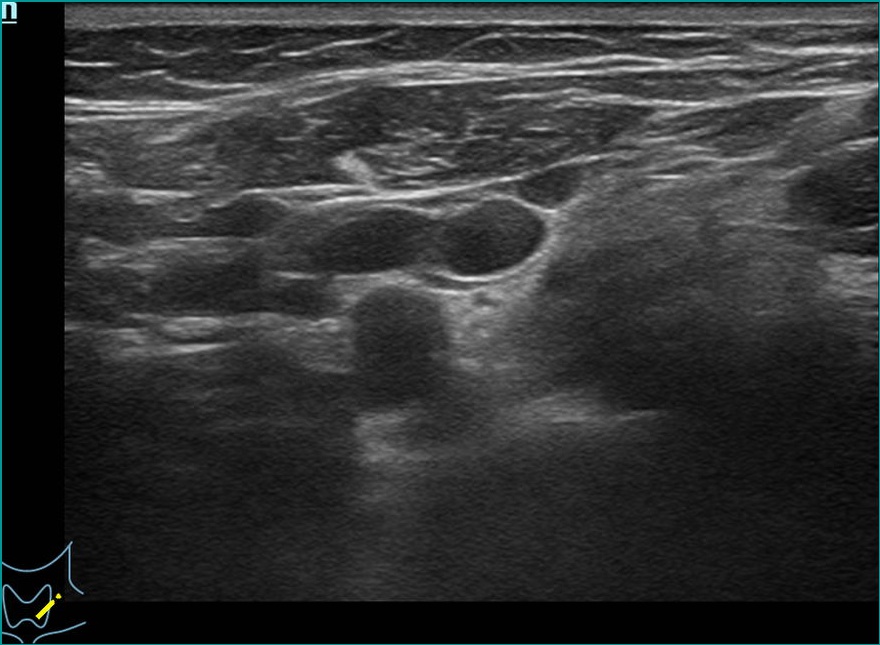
Thyroid ultrasound examination, with neck views.
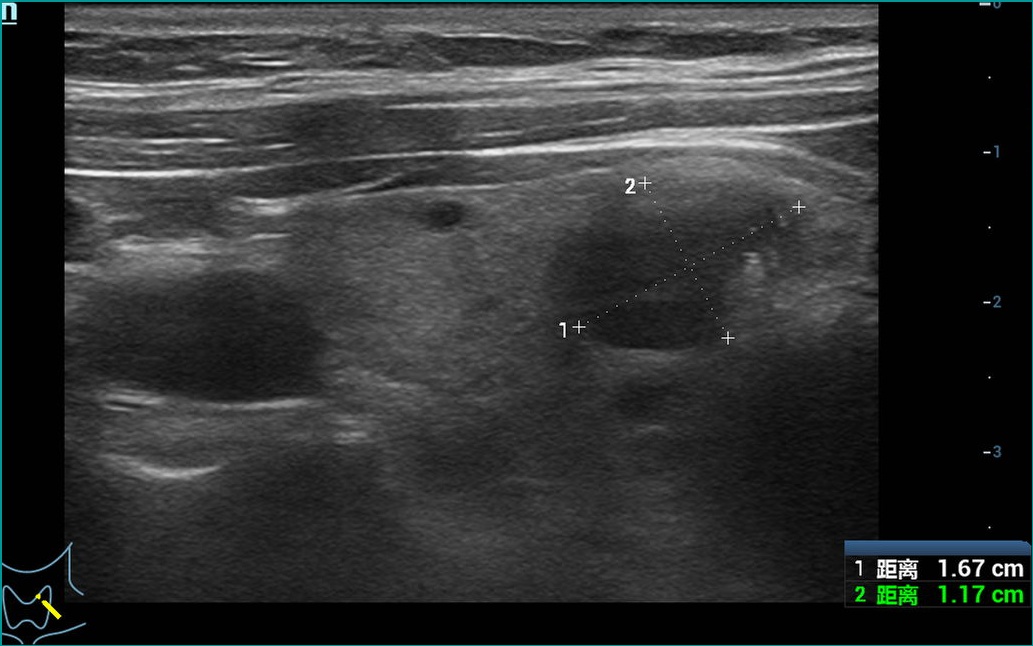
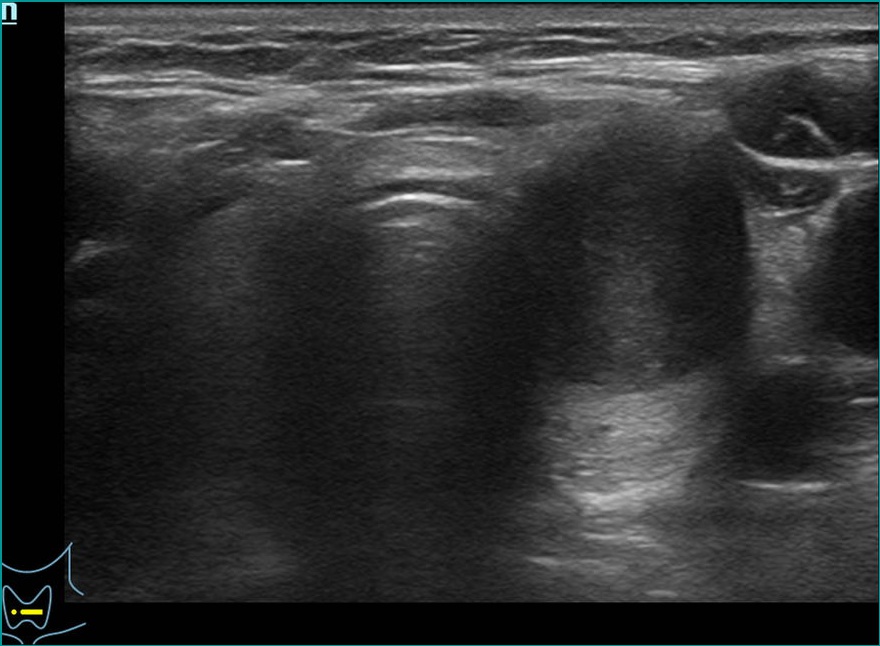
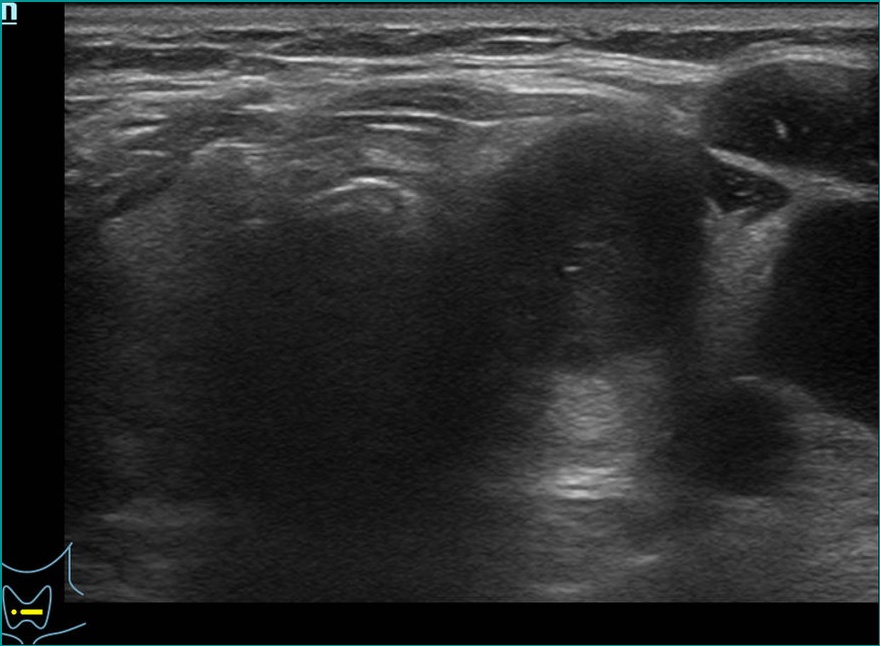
B-mode: all images. Transverse: images 3 and 4. Calipers are placed on image 2.
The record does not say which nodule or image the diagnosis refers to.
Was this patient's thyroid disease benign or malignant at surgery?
Malignant.